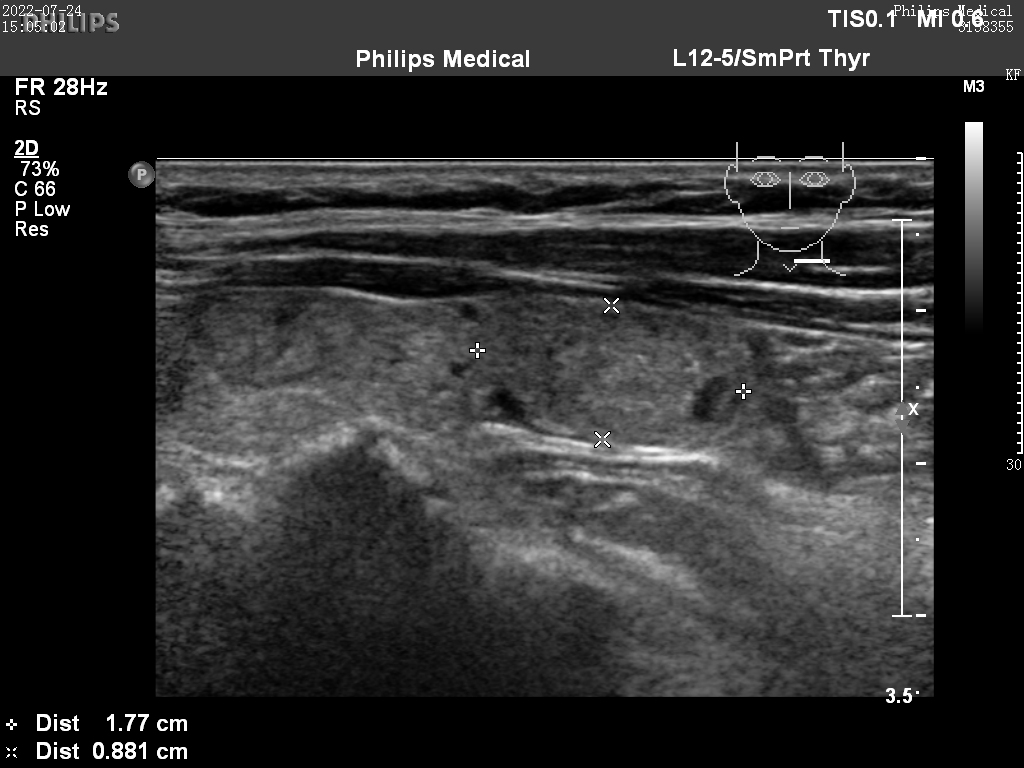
Ultrasound of the thyroid gland.
Image 1: Grey-scale, transverse, with calipers.
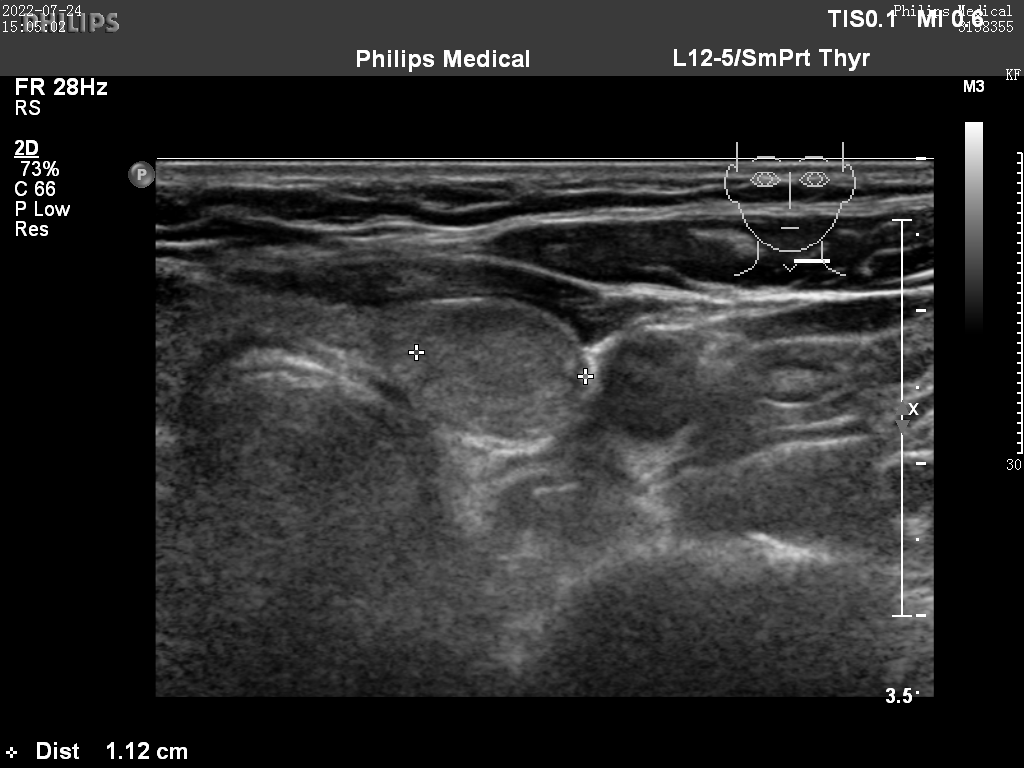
Image 2: Grey-scale, transverse, with calipers.
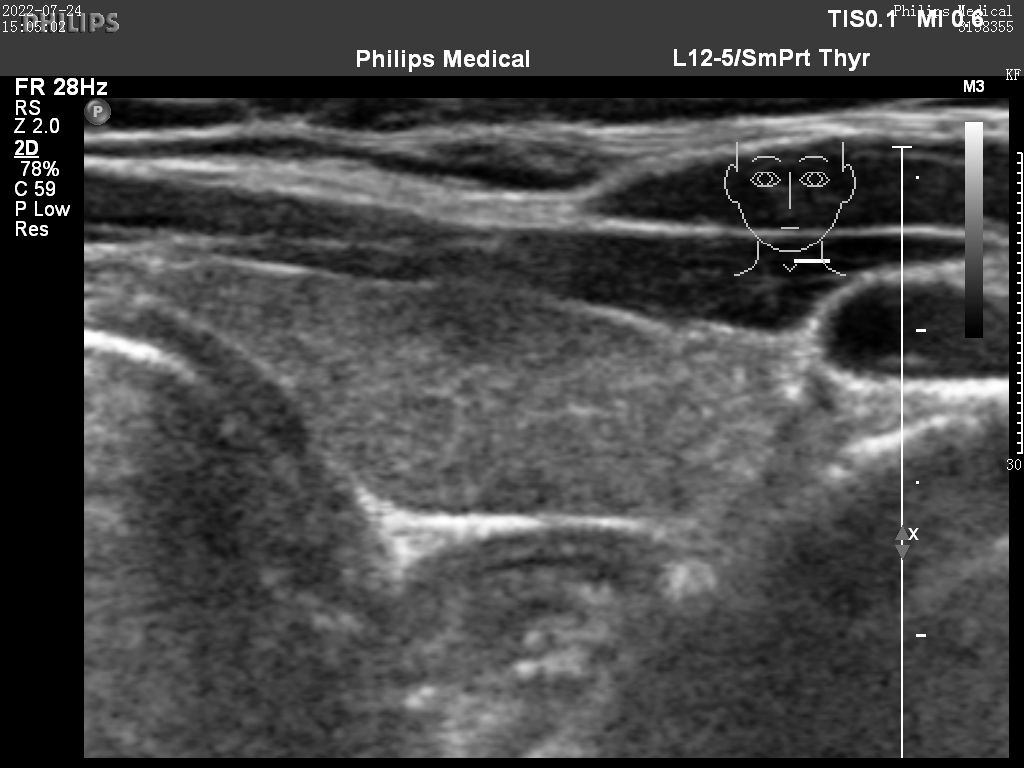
Image 3: Grey-scale, transverse.
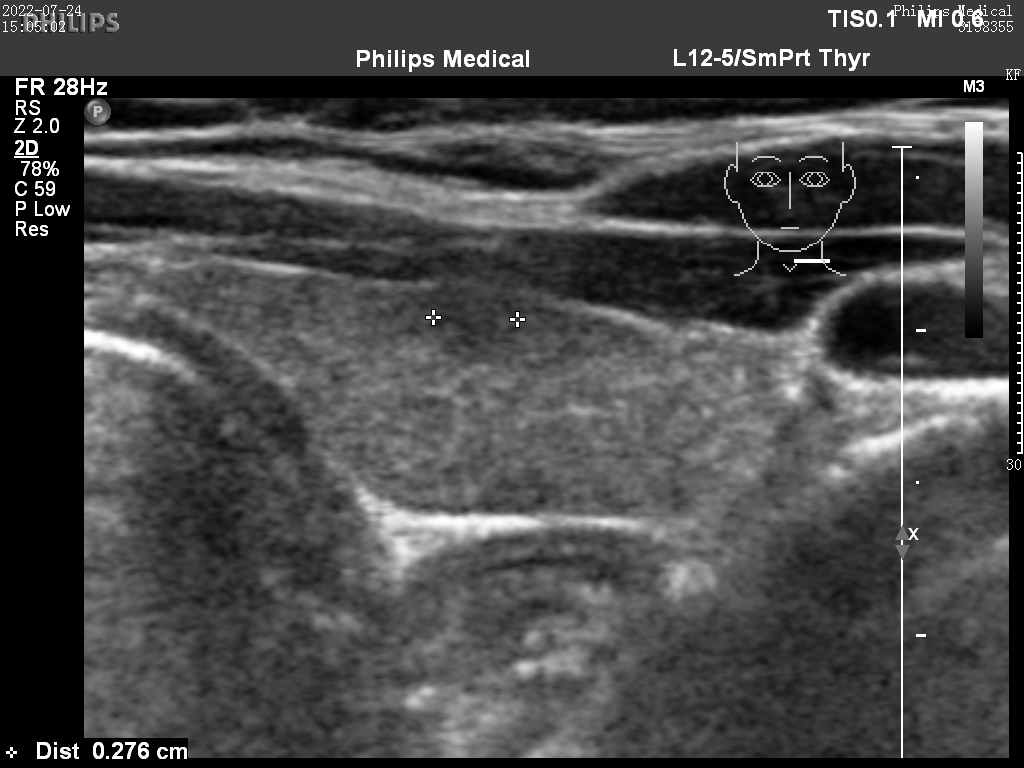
Image 4: Grey-scale, transverse, with calipers.
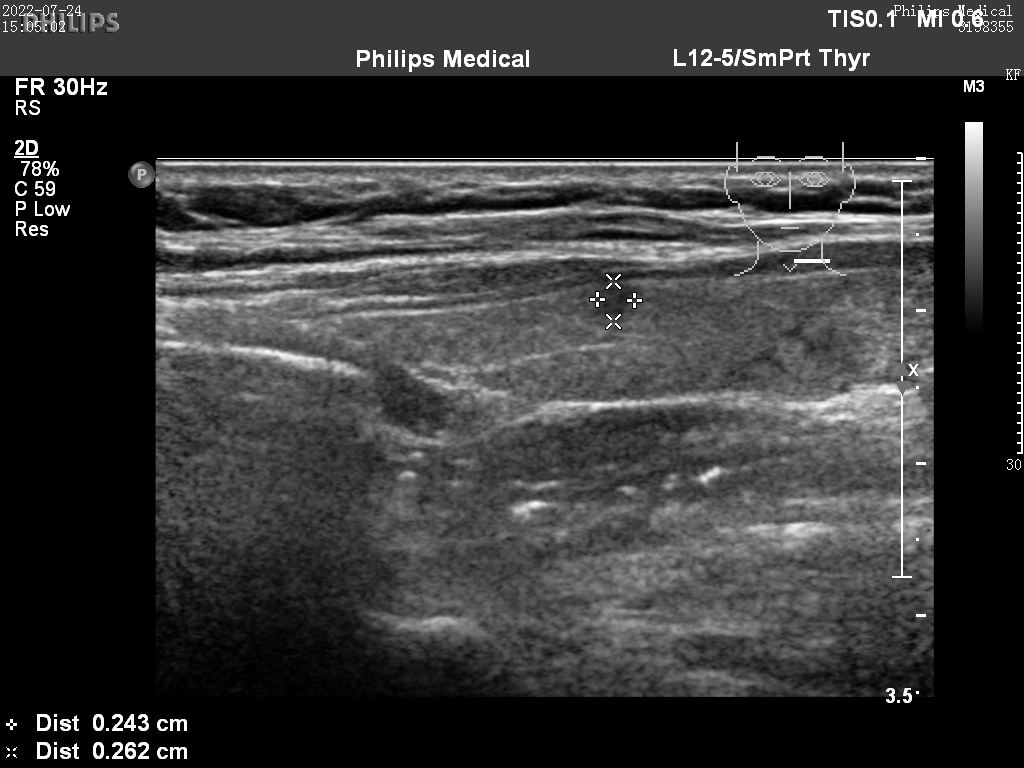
Image 5: Grey-scale, with calipers.
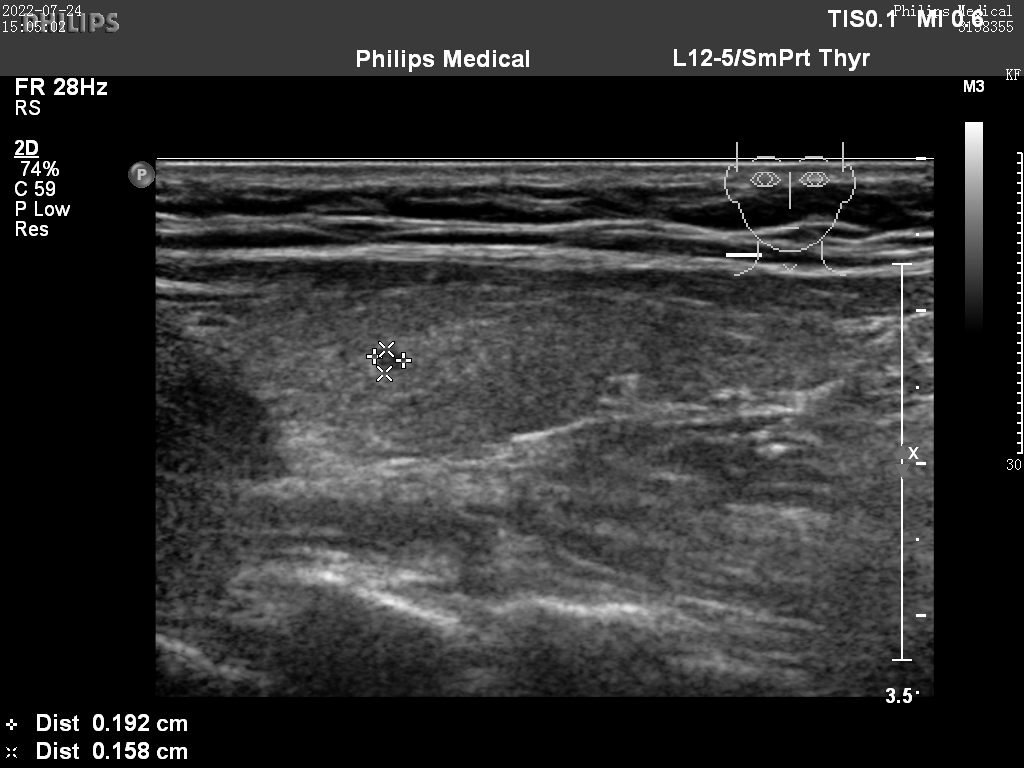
Image 6: Grey-scale, with calipers.
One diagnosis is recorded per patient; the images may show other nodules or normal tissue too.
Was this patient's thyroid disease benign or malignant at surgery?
The thyroid tissue removed at surgery was malignant on histology.